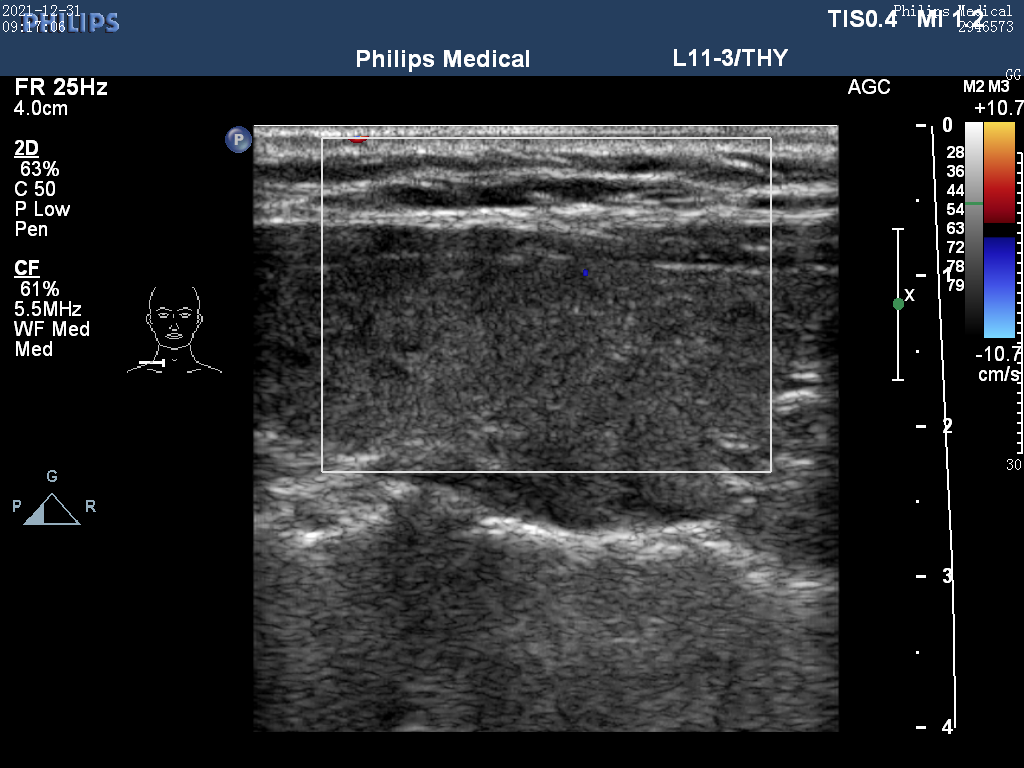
Neck ultrasound for thyroid disease.
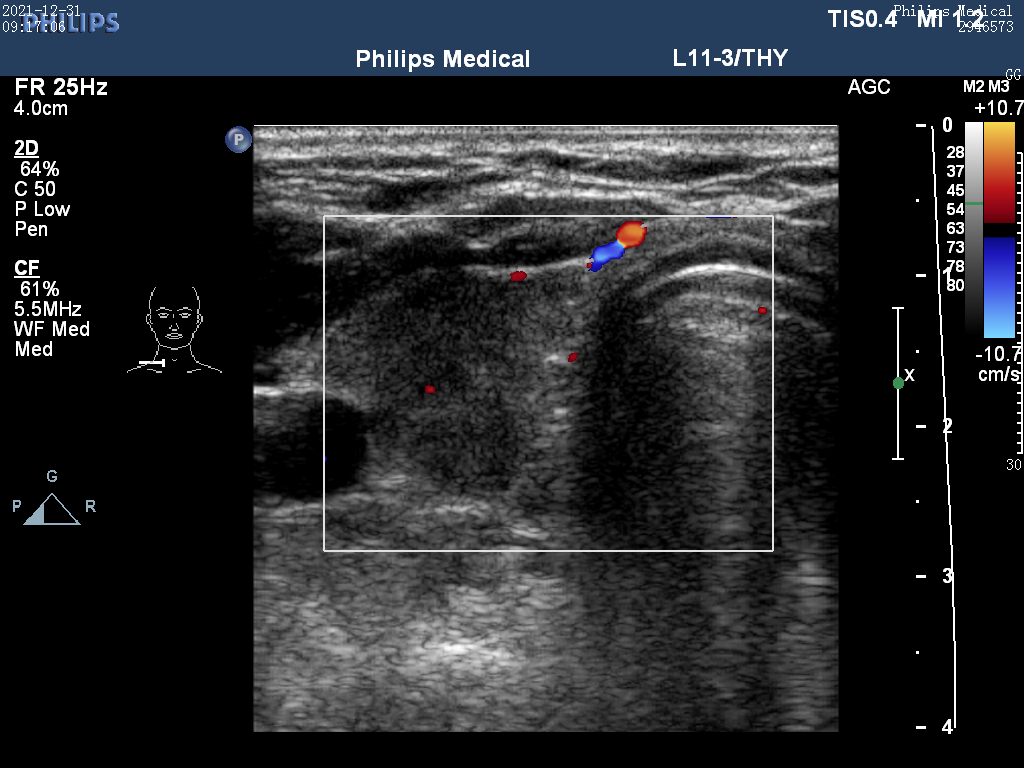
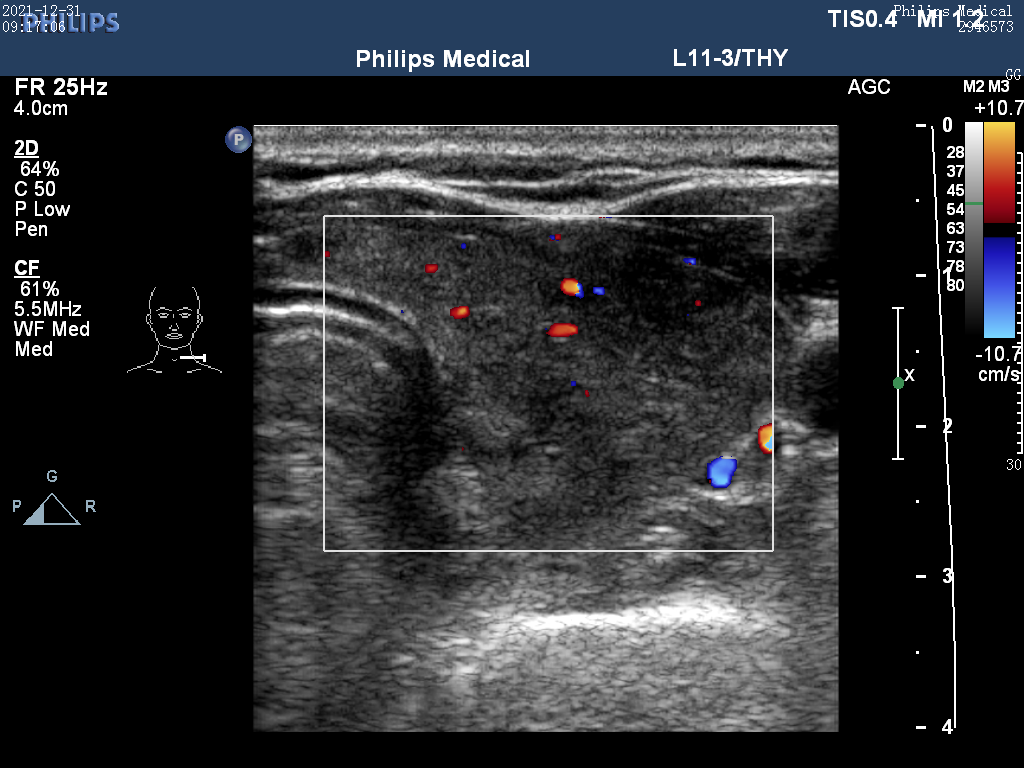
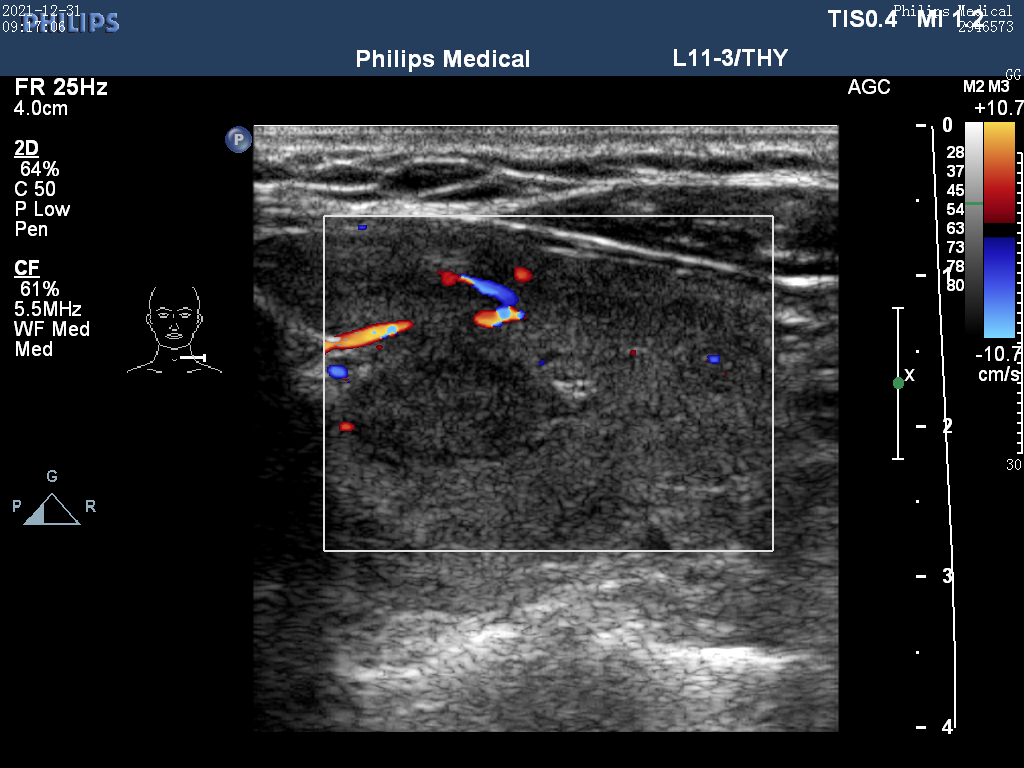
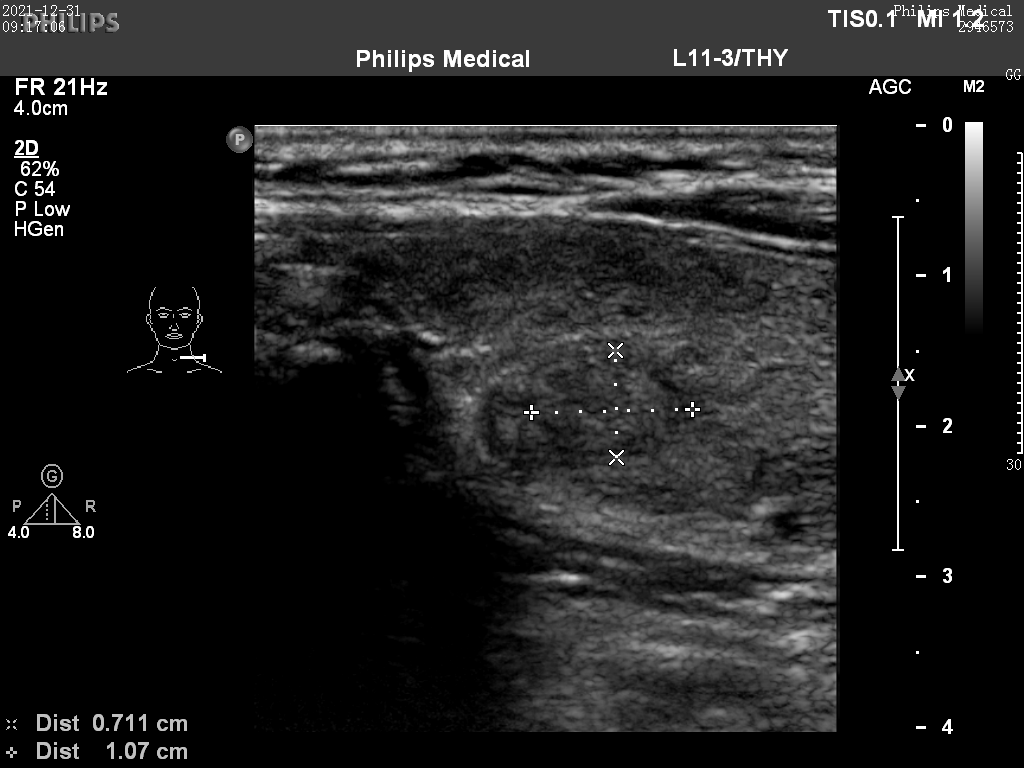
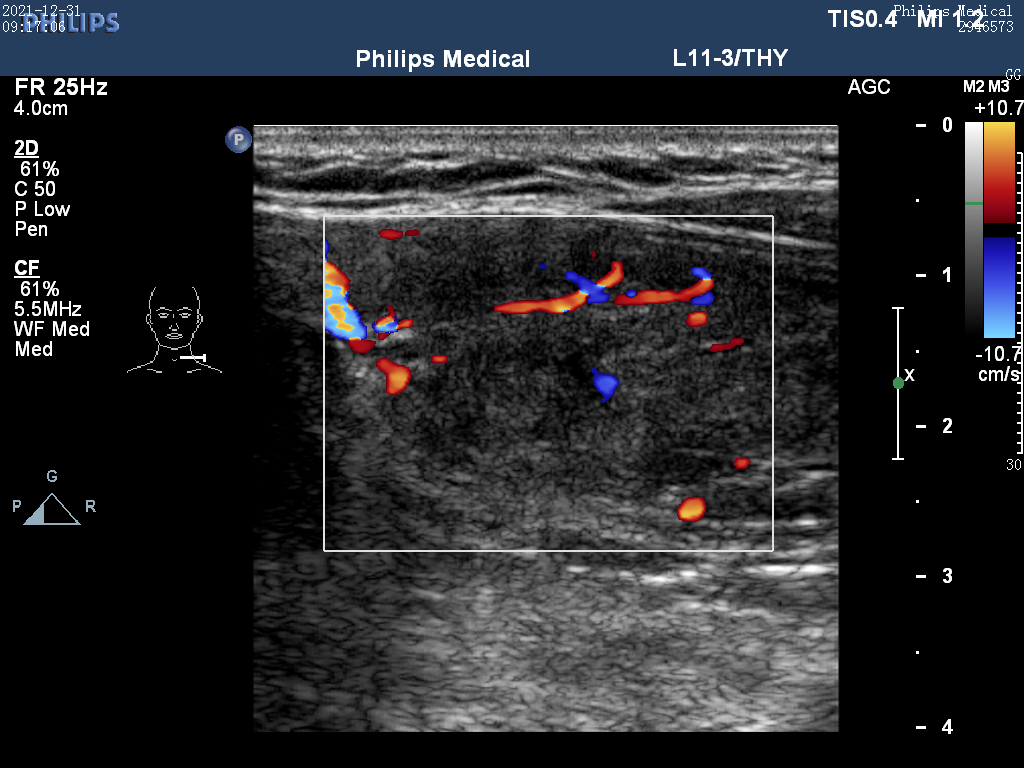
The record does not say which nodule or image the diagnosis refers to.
{"images": [{"image": 1, "mode": "colour Doppler", "plane": null, "calipers": false}, {"image": 2, "mode": "colour Doppler", "plane": "transverse", "calipers": false}, {"image": 3, "mode": "colour Doppler", "plane": "transverse", "calipers": false}, {"image": 4, "mode": "colour Doppler", "plane": null, "calipers": false}, {"image": 5, "mode": "B-mode", "plane": null, "calipers": true}, {"image": 6, "mode": "colour Doppler", "plane": null, "calipers": false}], "surgical_pathology": "benign"}